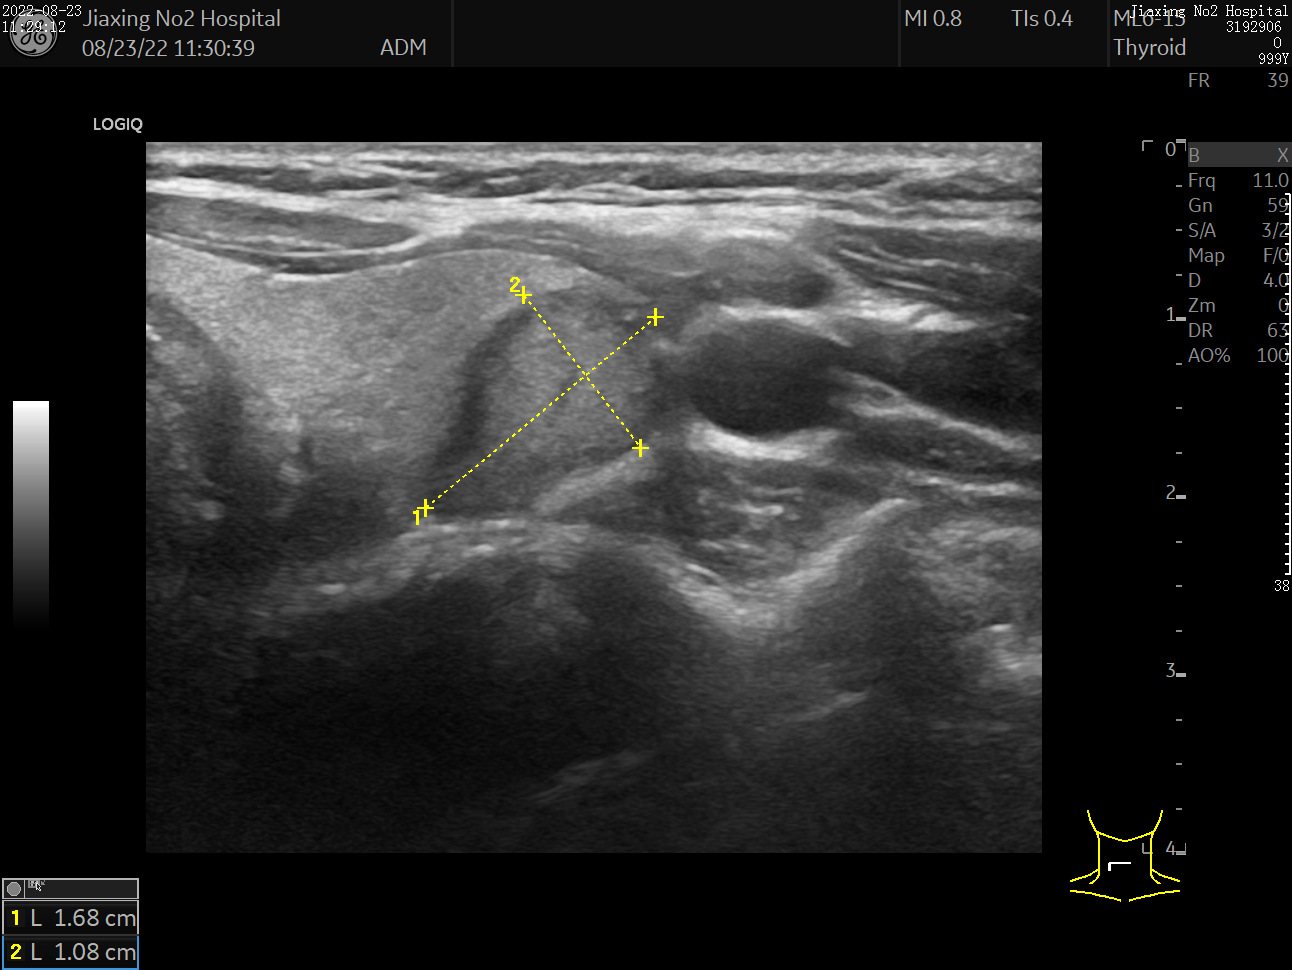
Thyroid ultrasound examination, with neck views.
Image 1: Grey-scale, transverse, calipers placed.
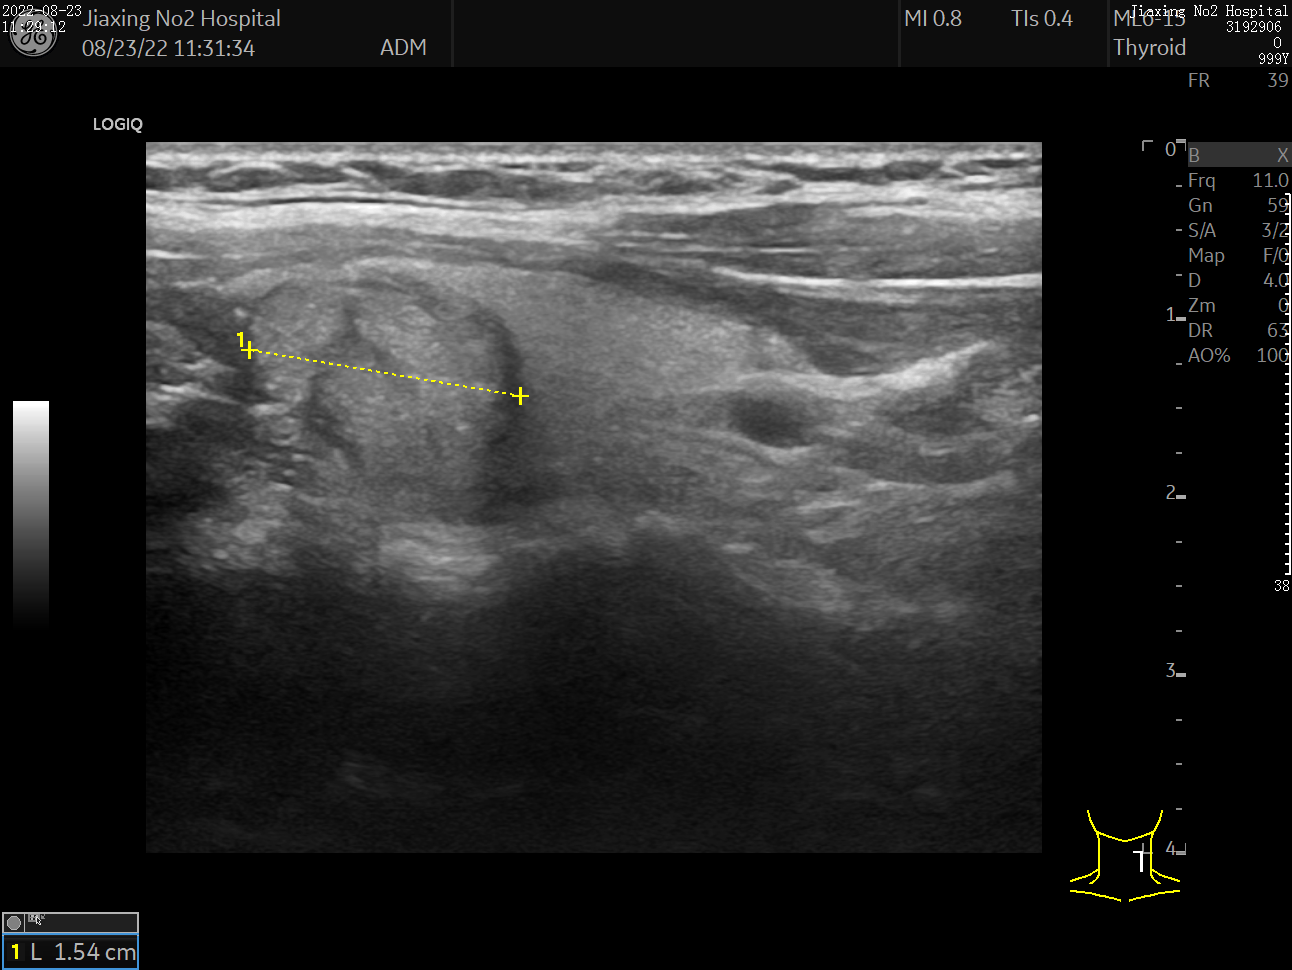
Image 2: Grey-scale, calipers placed.
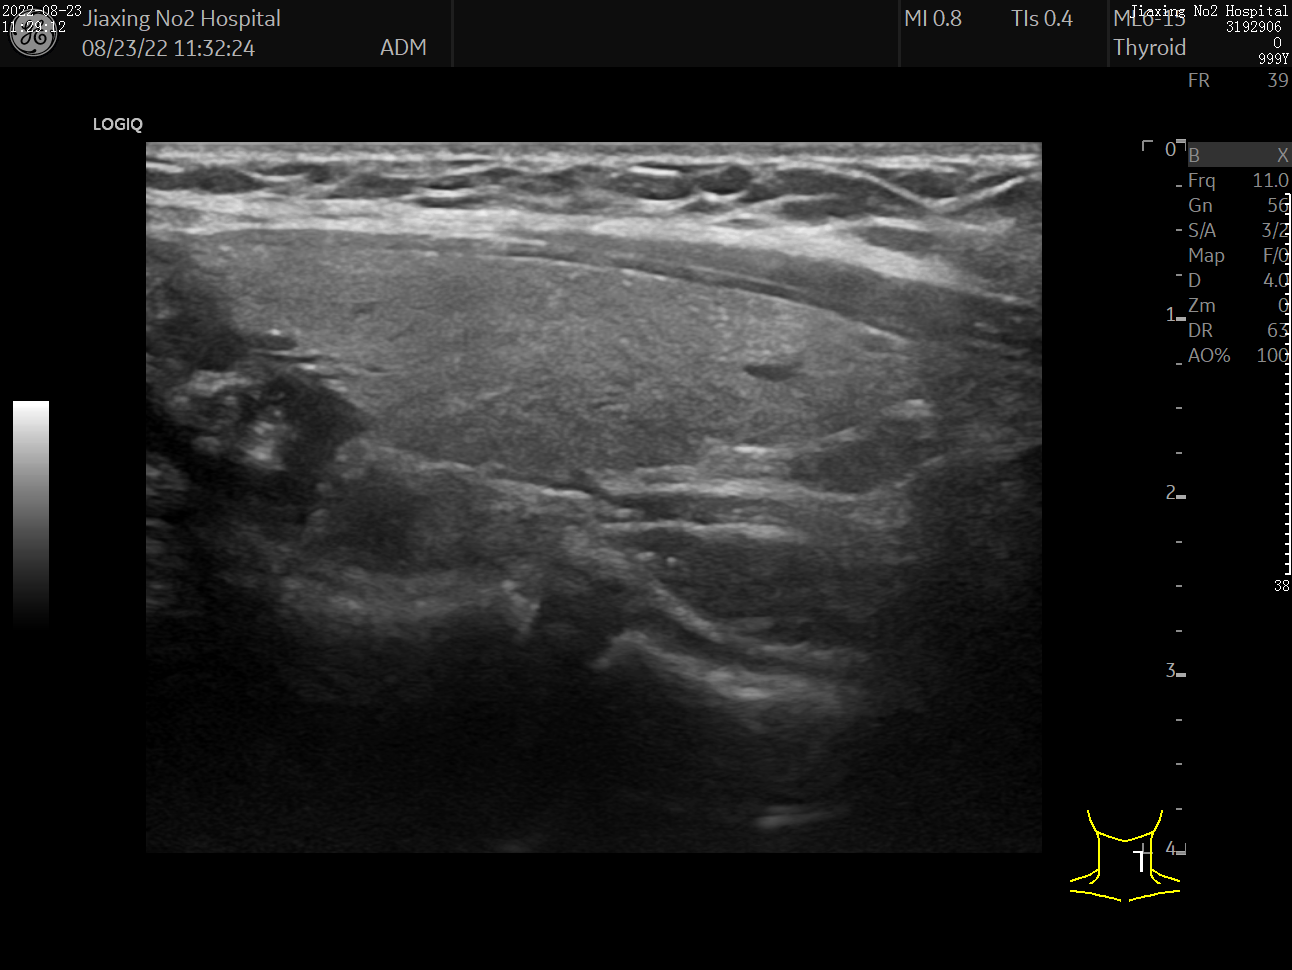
Image 3: Grey-scale, longitudinal.
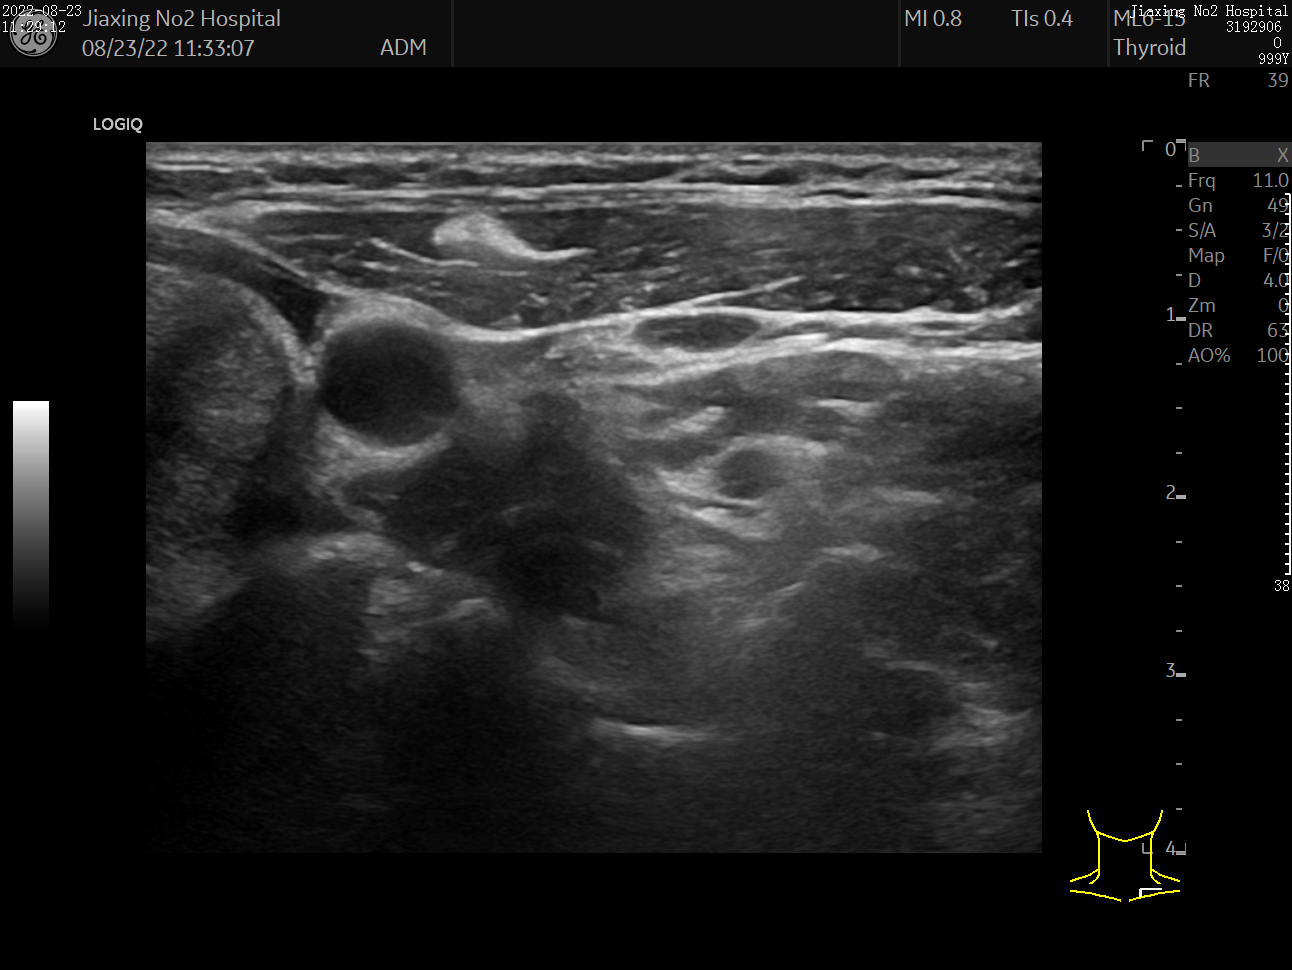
Image 4: Grey-scale.
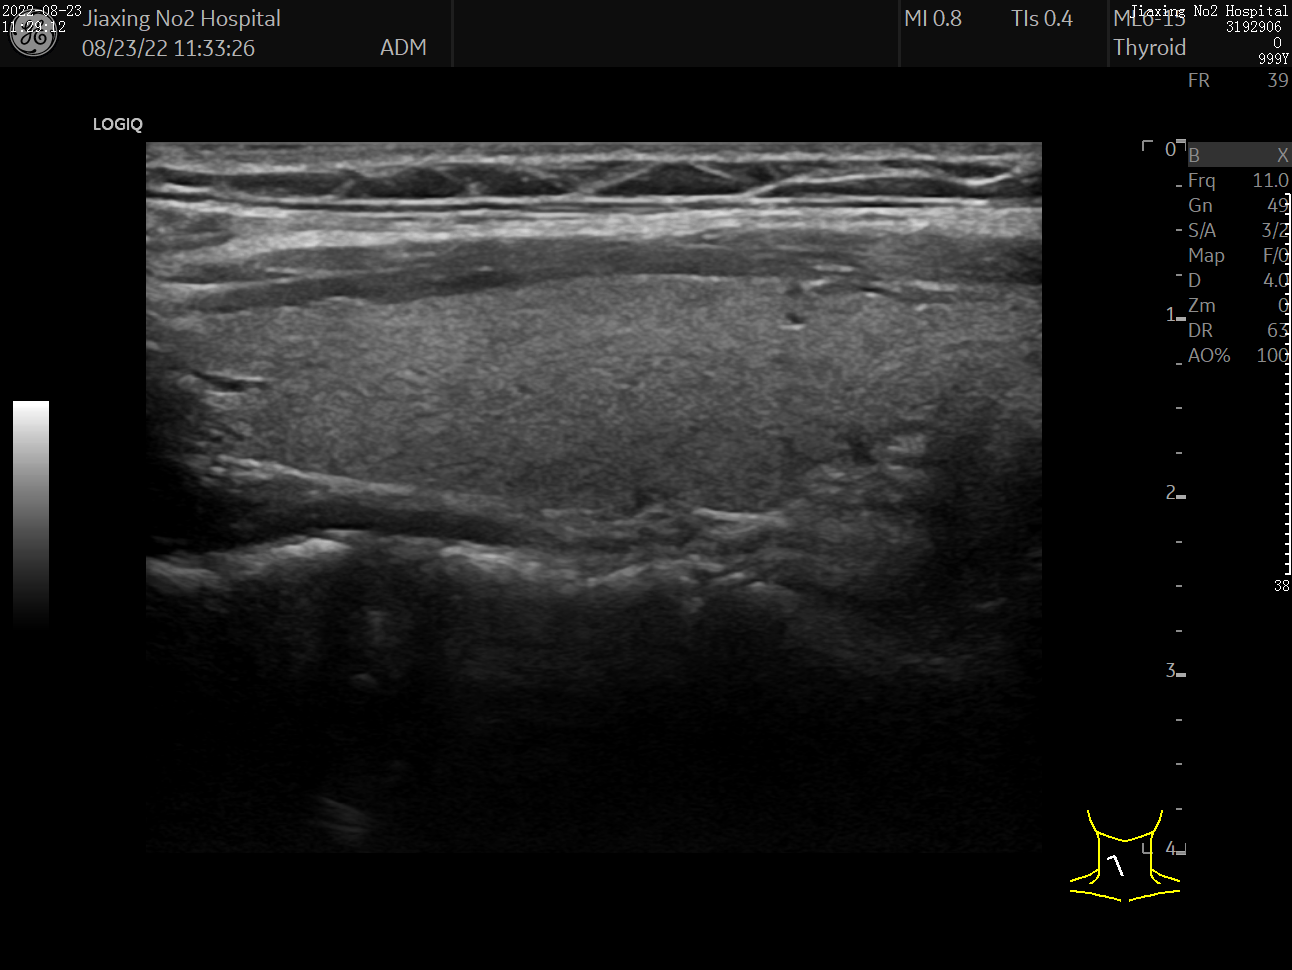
Image 5: Grey-scale, longitudinal.
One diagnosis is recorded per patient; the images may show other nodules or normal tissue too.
Histology (surgical specimen): malignant.